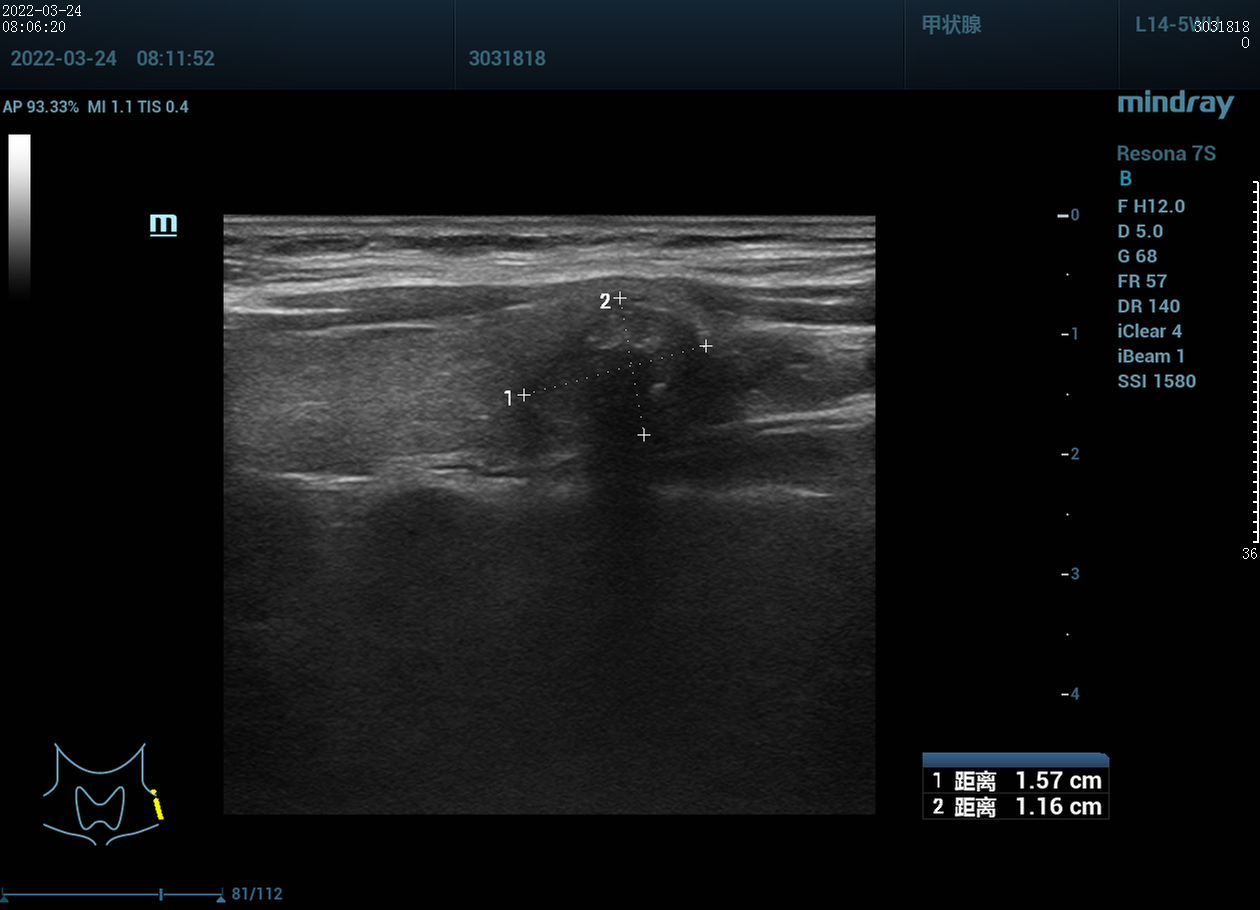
Thyroid and neck sonography.
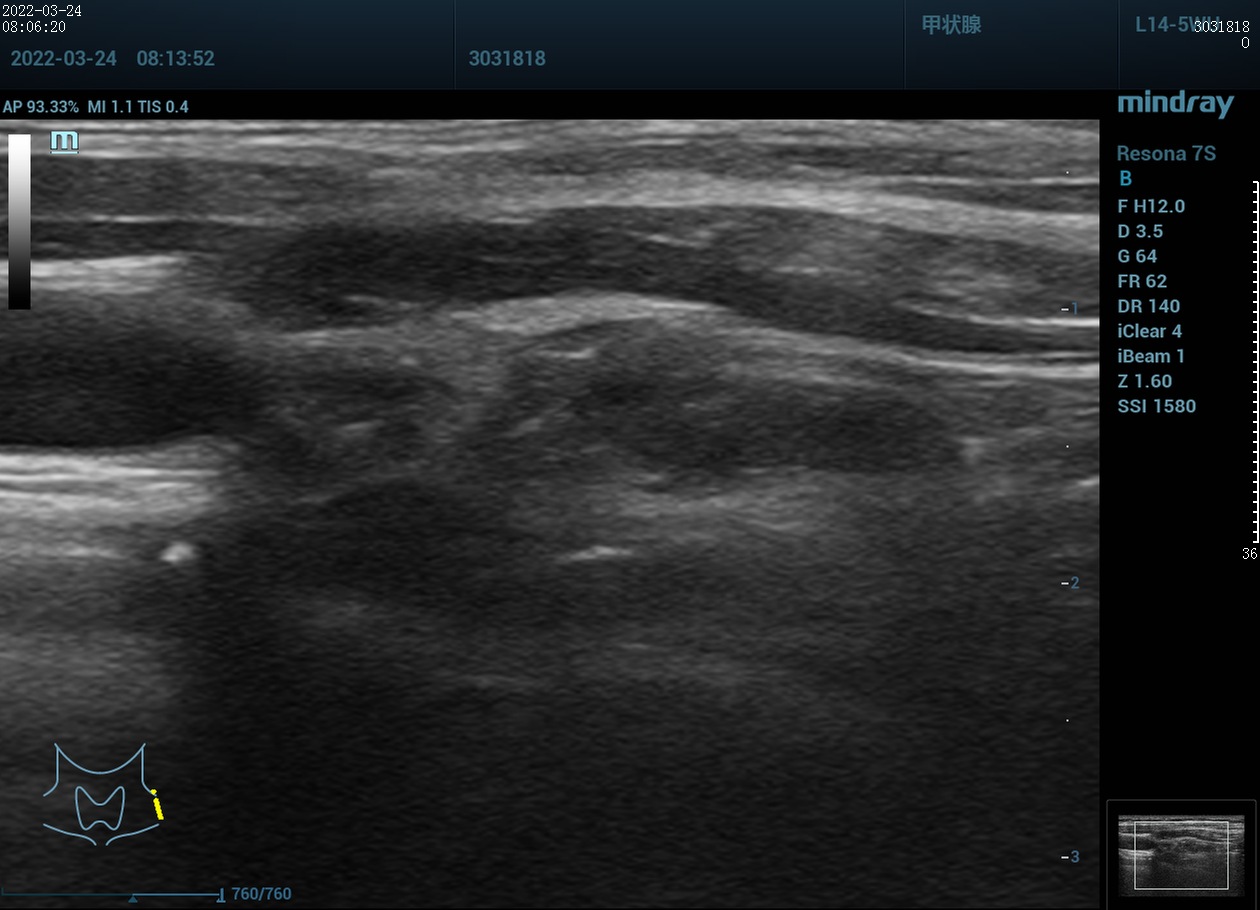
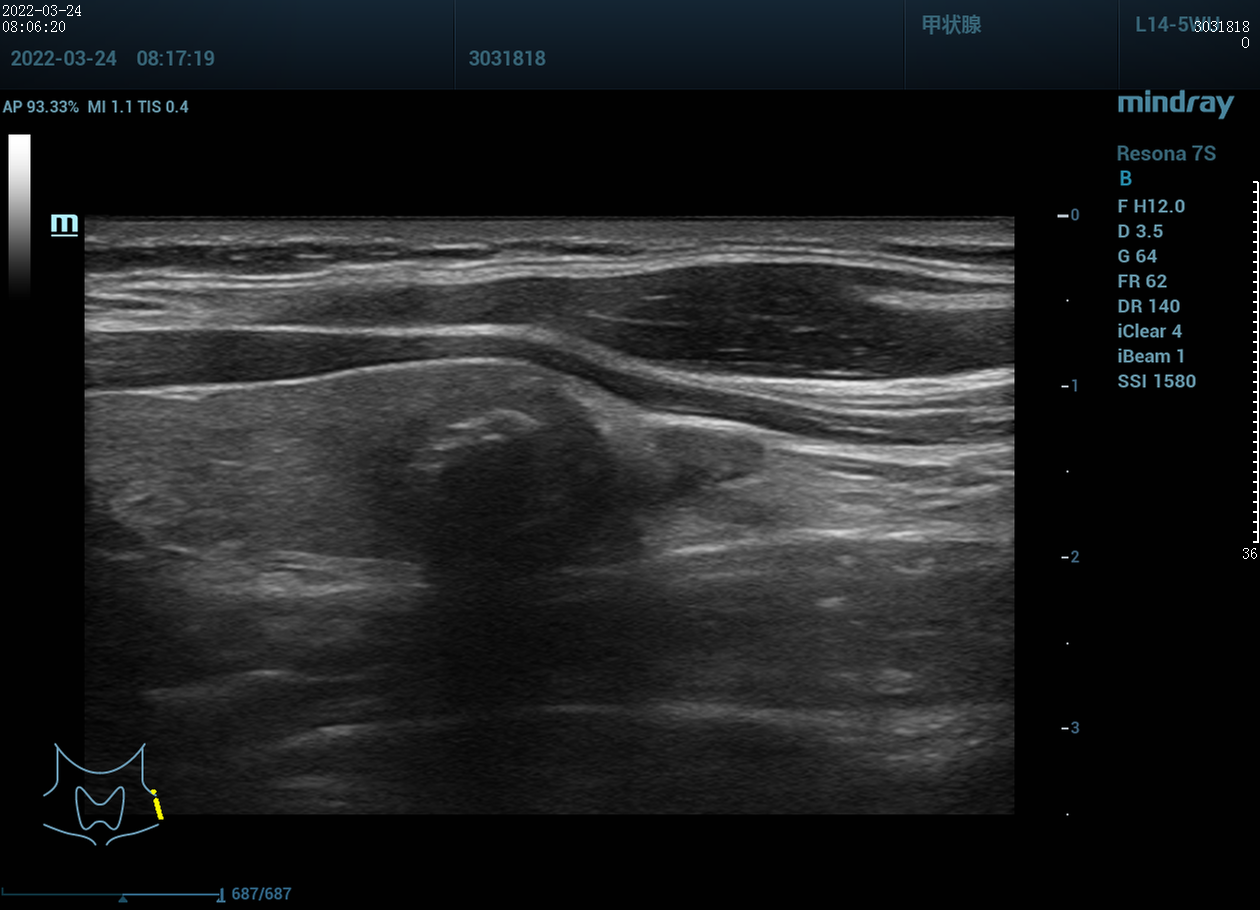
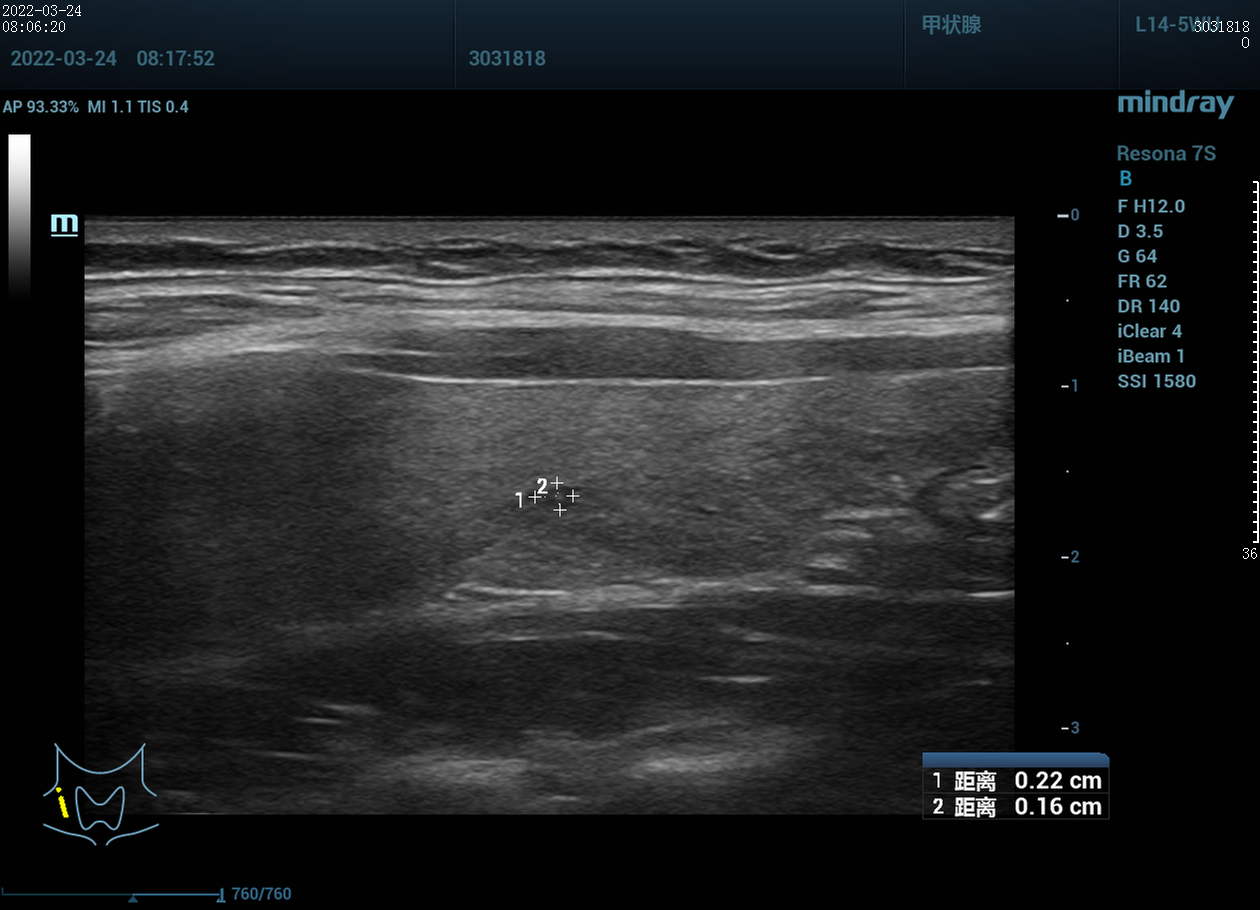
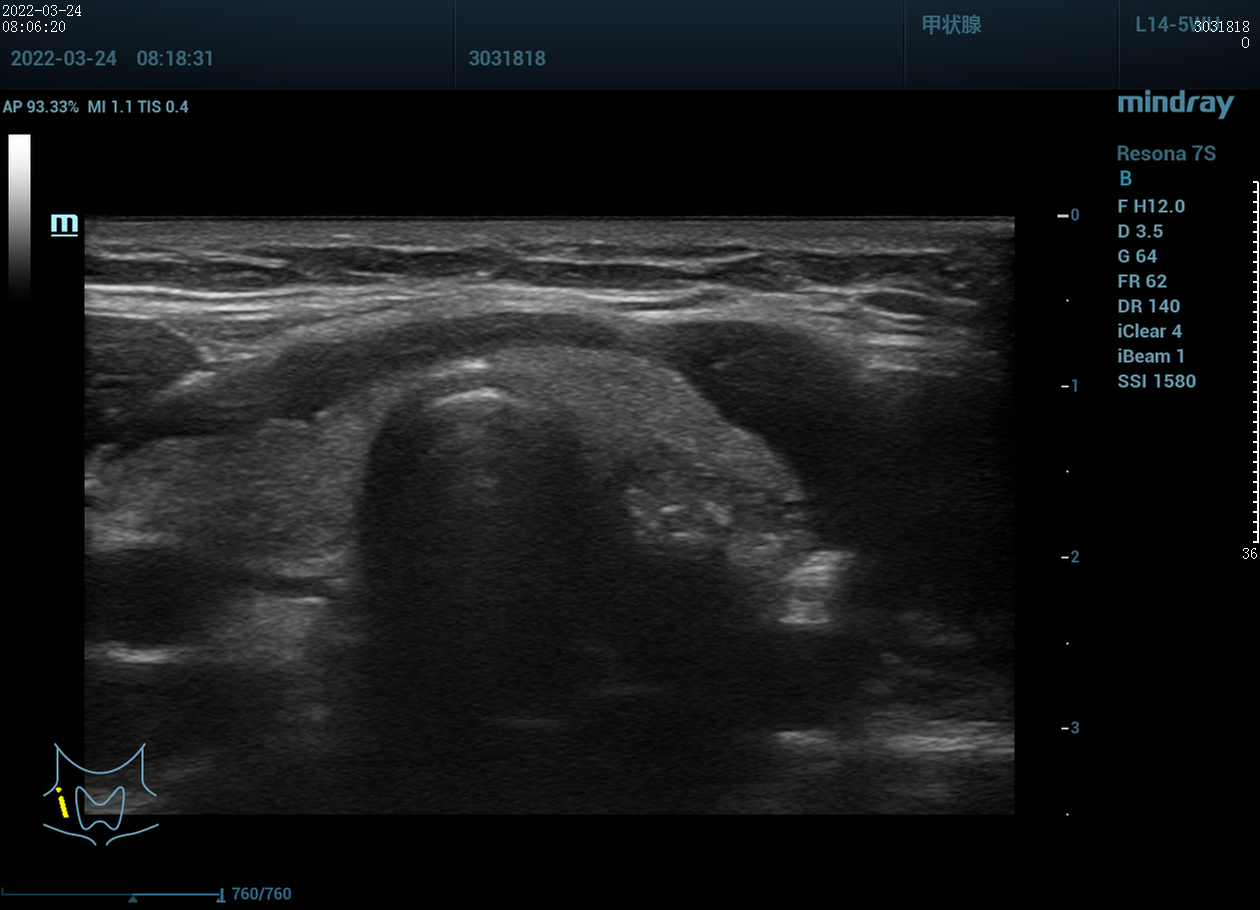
Grey-scale: all images. Longitudinal: image 4. Calipers are placed on images 1 and 4.
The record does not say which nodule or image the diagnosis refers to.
Histology (surgical specimen): malignant.